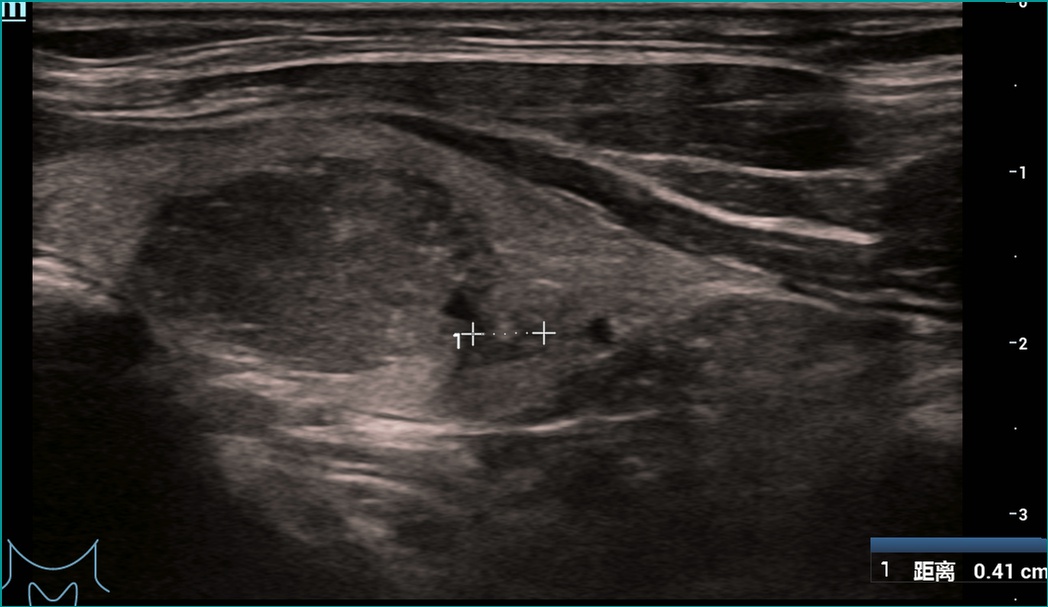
Thyroid ultrasound examination.
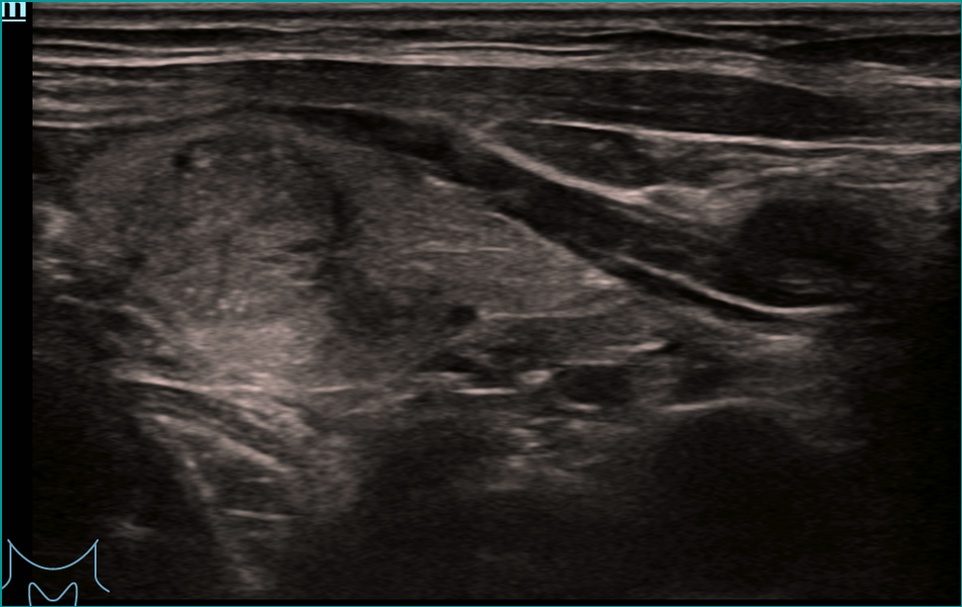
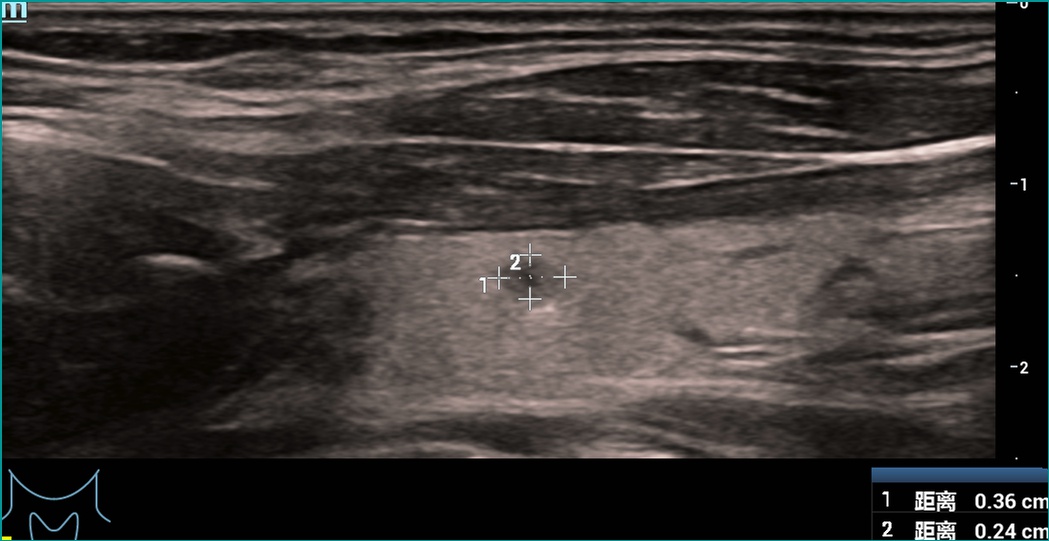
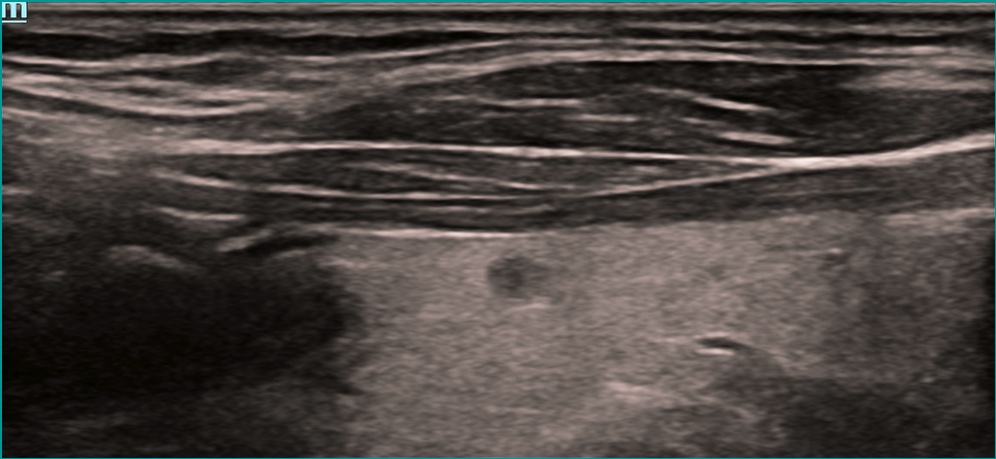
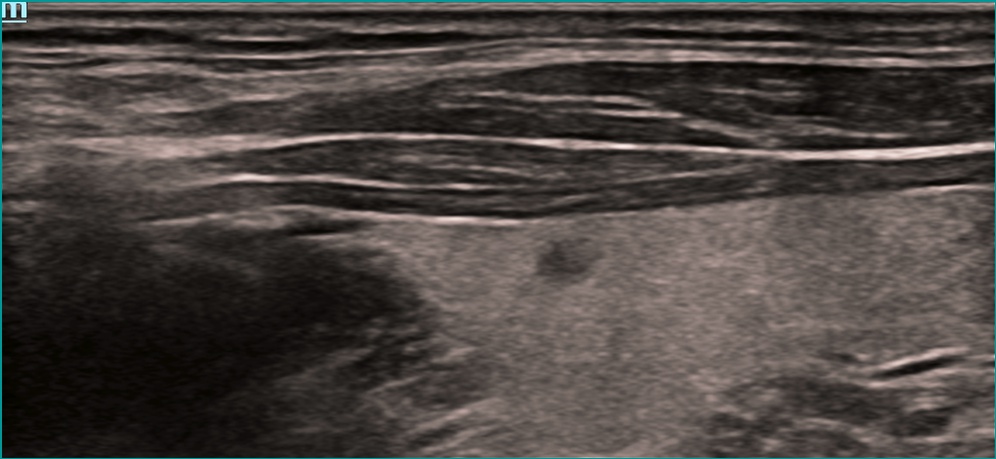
Grey-scale: all images. Longitudinal: images 1, 3, 4 and 5. Calipers on images 1 and 3.
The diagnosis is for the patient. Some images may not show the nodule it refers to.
Postoperative pathology: malignant.